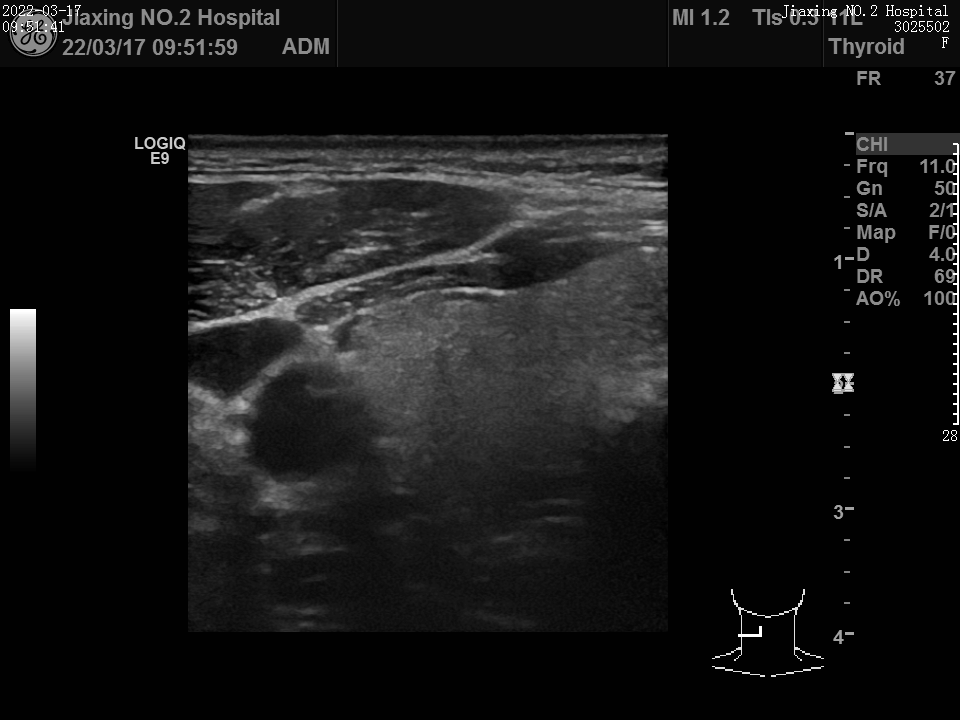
Neck ultrasound for thyroid disease.
Image 1: B-mode, transverse.
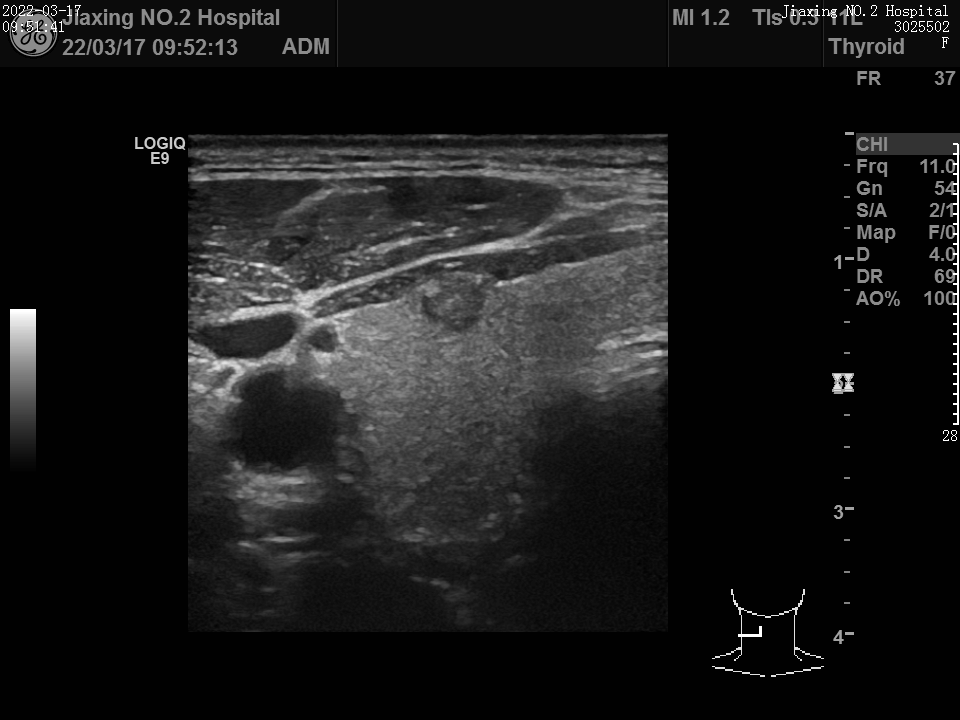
Image 2: B-mode, transverse.
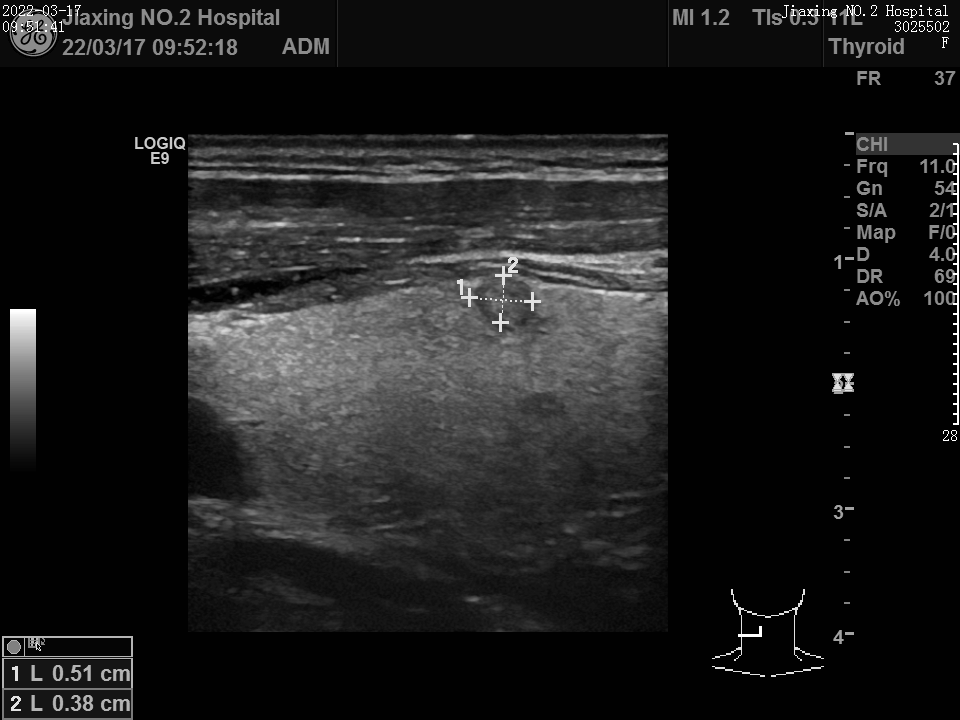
Image 3: B-mode, longitudinal, with calipers.
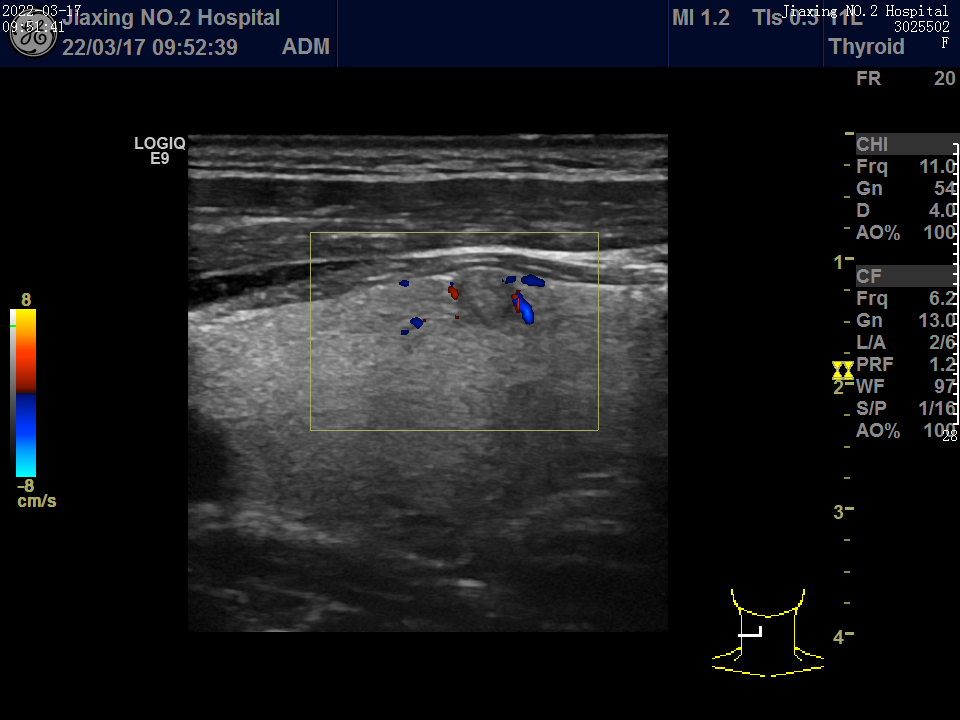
Image 4: Colour flow Doppler.
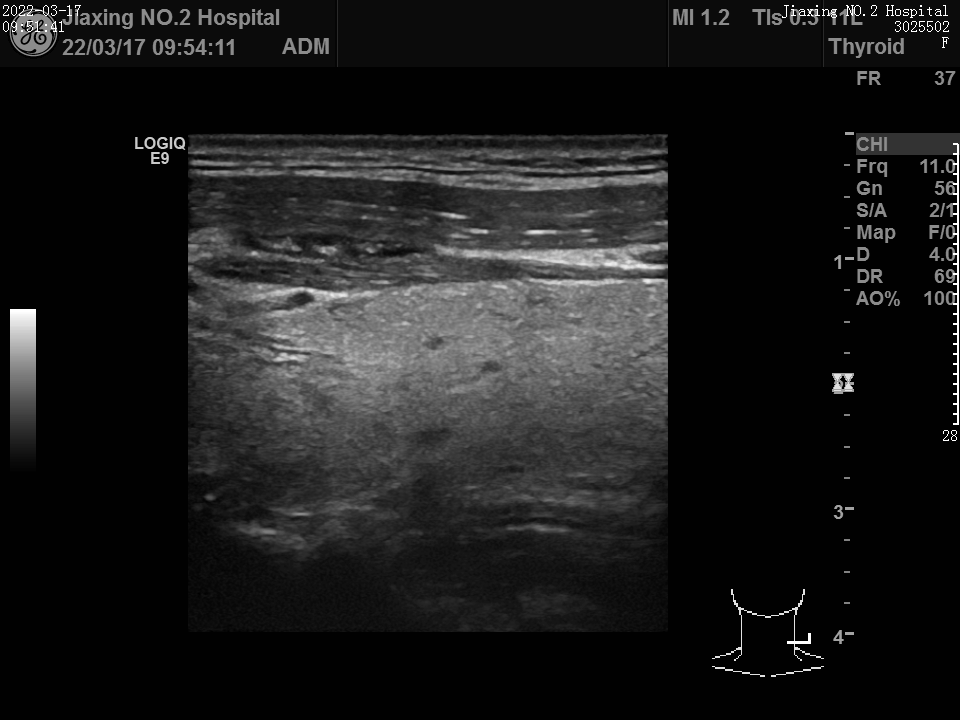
Image 5: B-mode.
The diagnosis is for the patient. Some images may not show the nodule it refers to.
Pathology after thyroid surgery: malignant.